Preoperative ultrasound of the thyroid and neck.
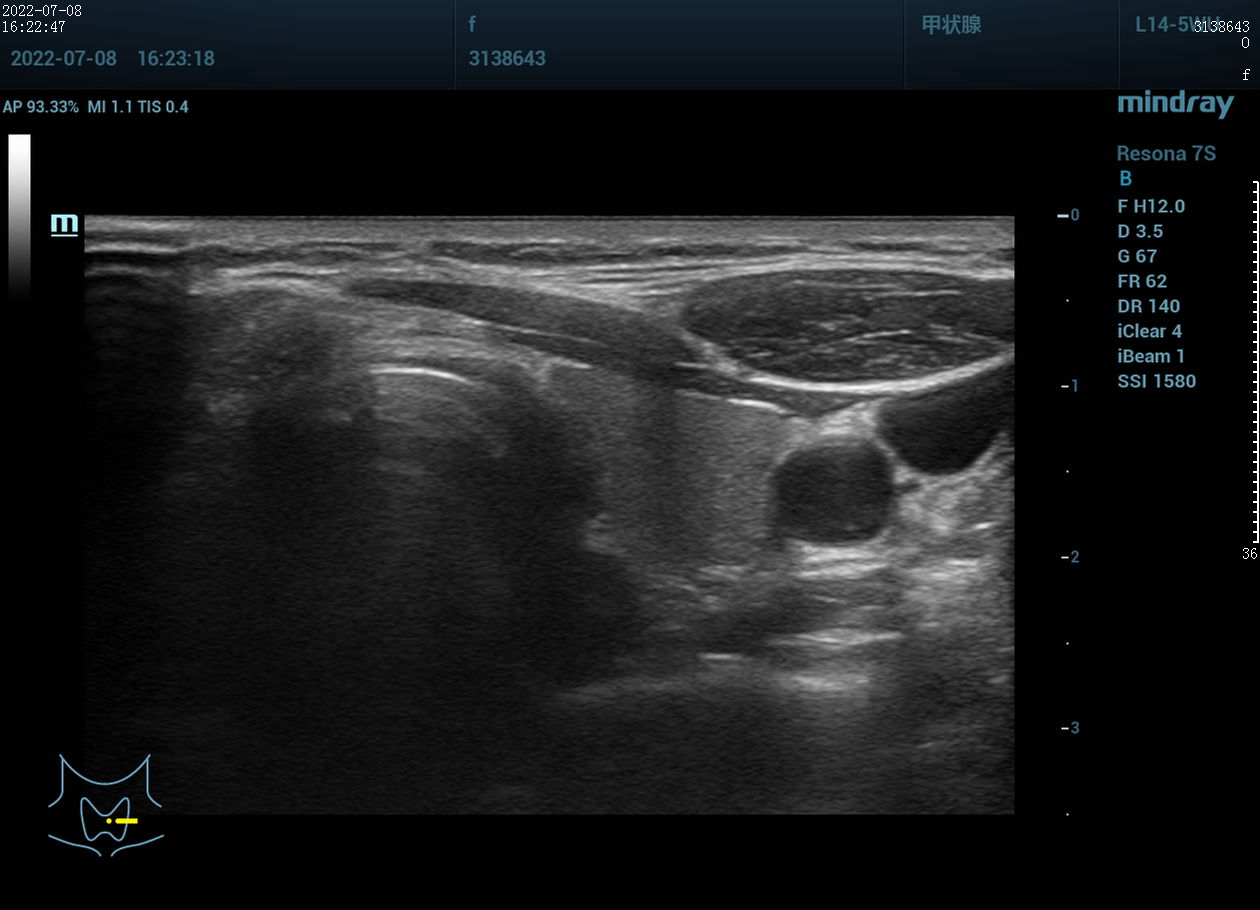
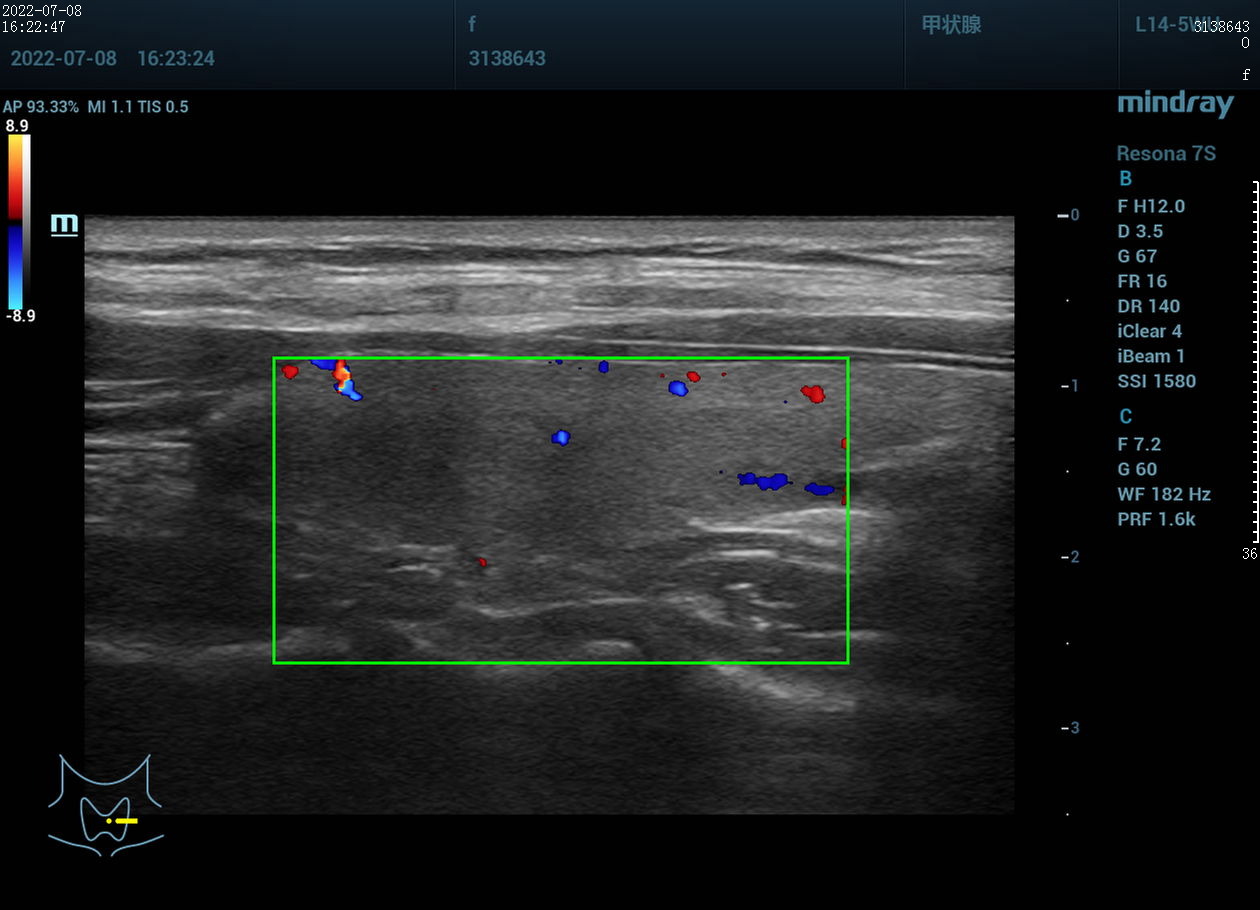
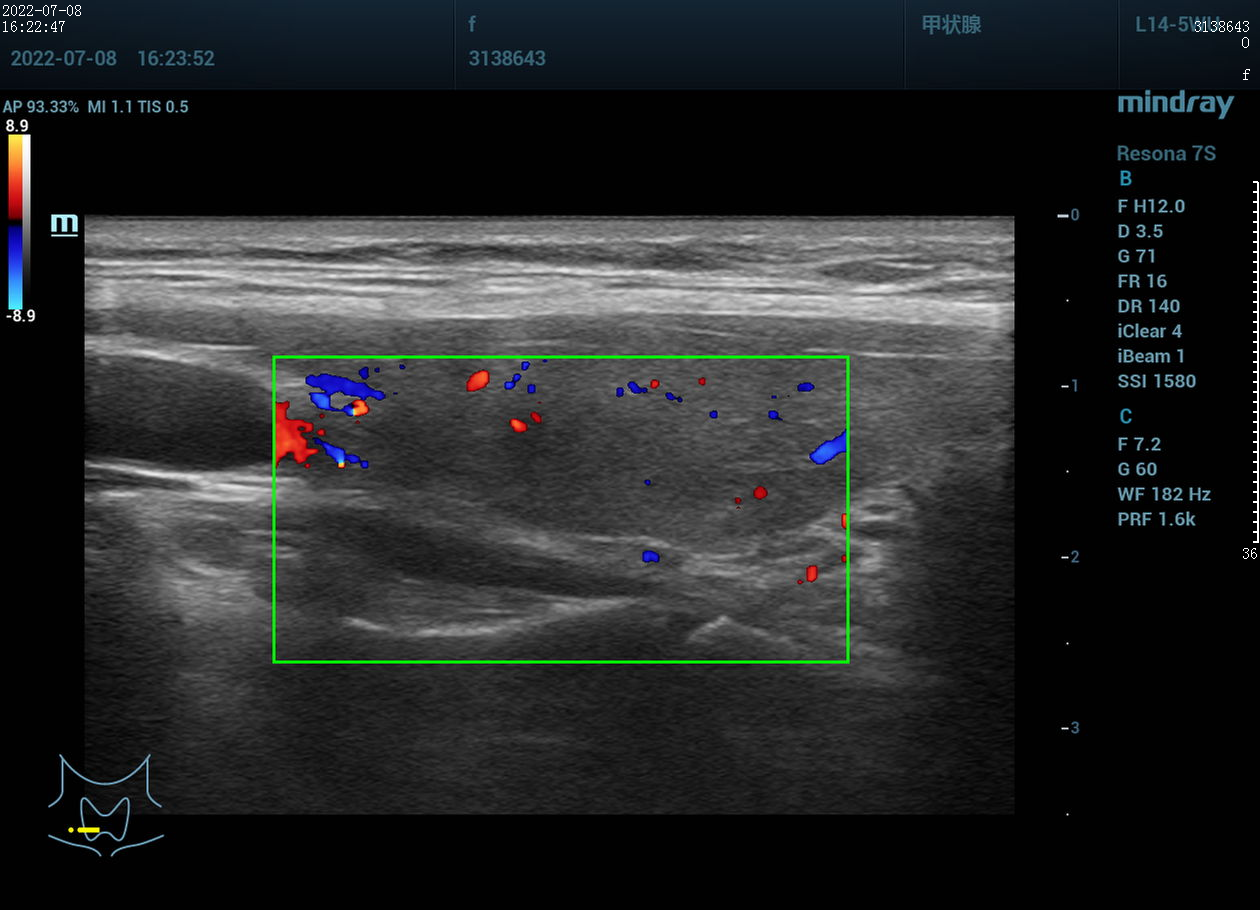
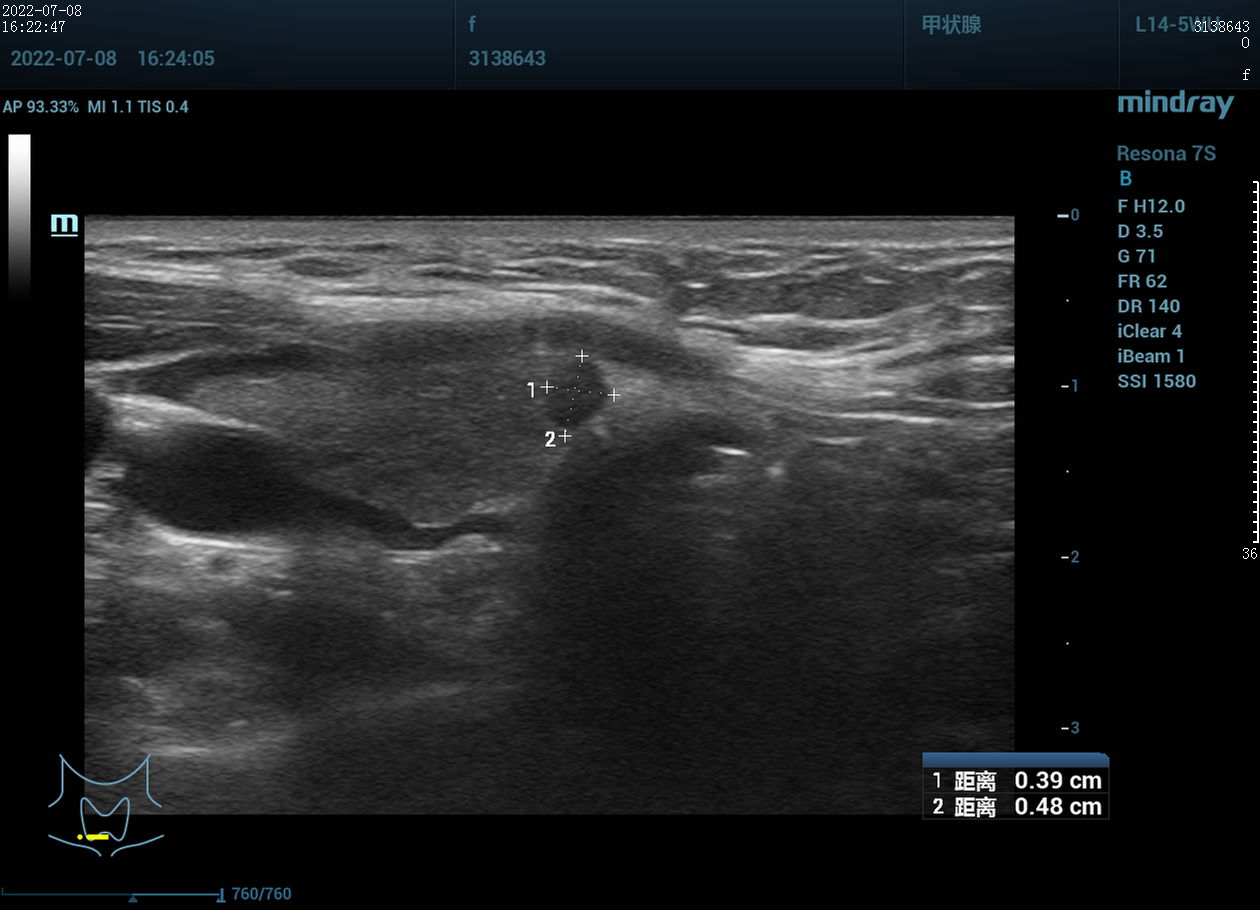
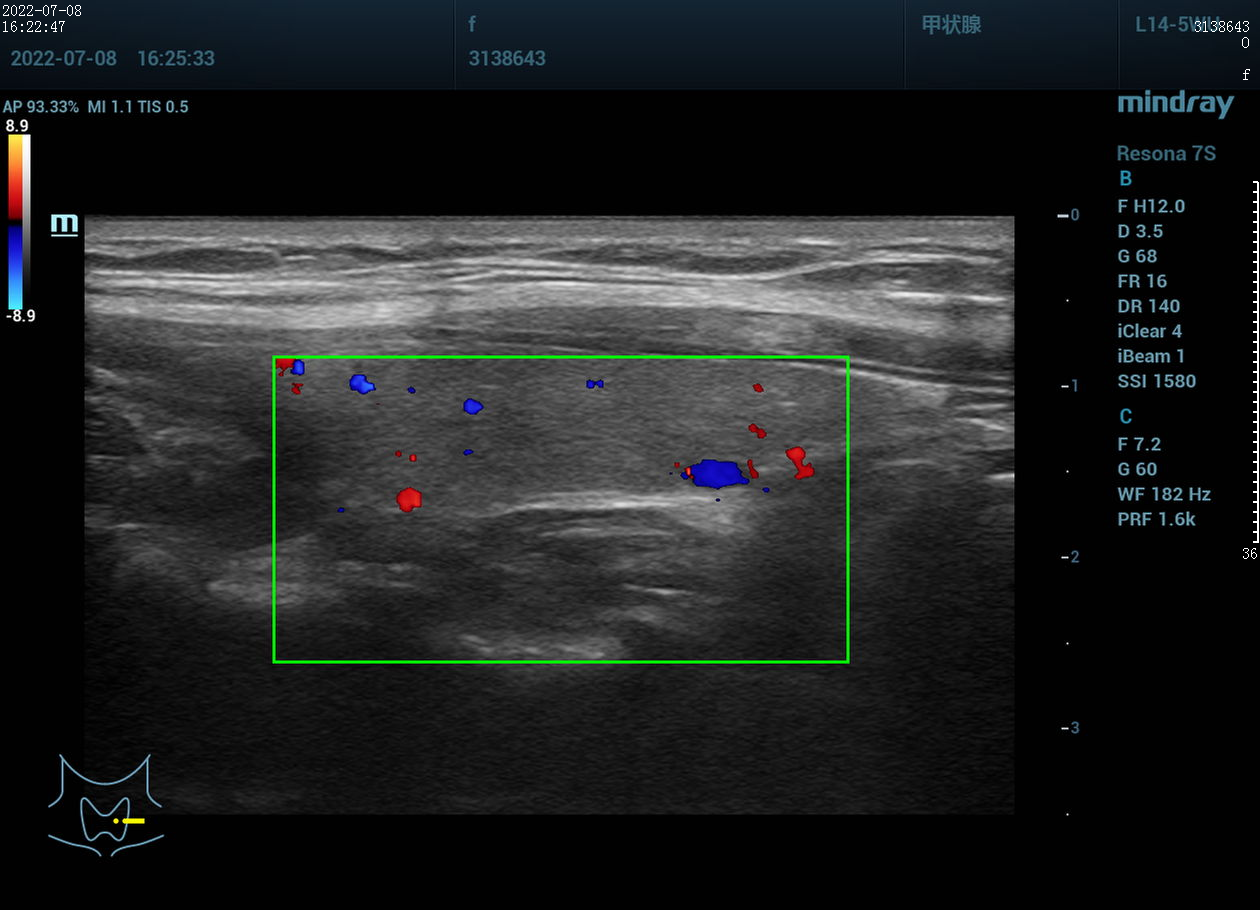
Grey-scale: images 1 and 4. Colour Doppler: images 2, 3 and 5. Transverse: image 1. Calipers are placed on image 4.
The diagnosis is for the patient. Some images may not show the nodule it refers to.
Pathology outcome: malignant.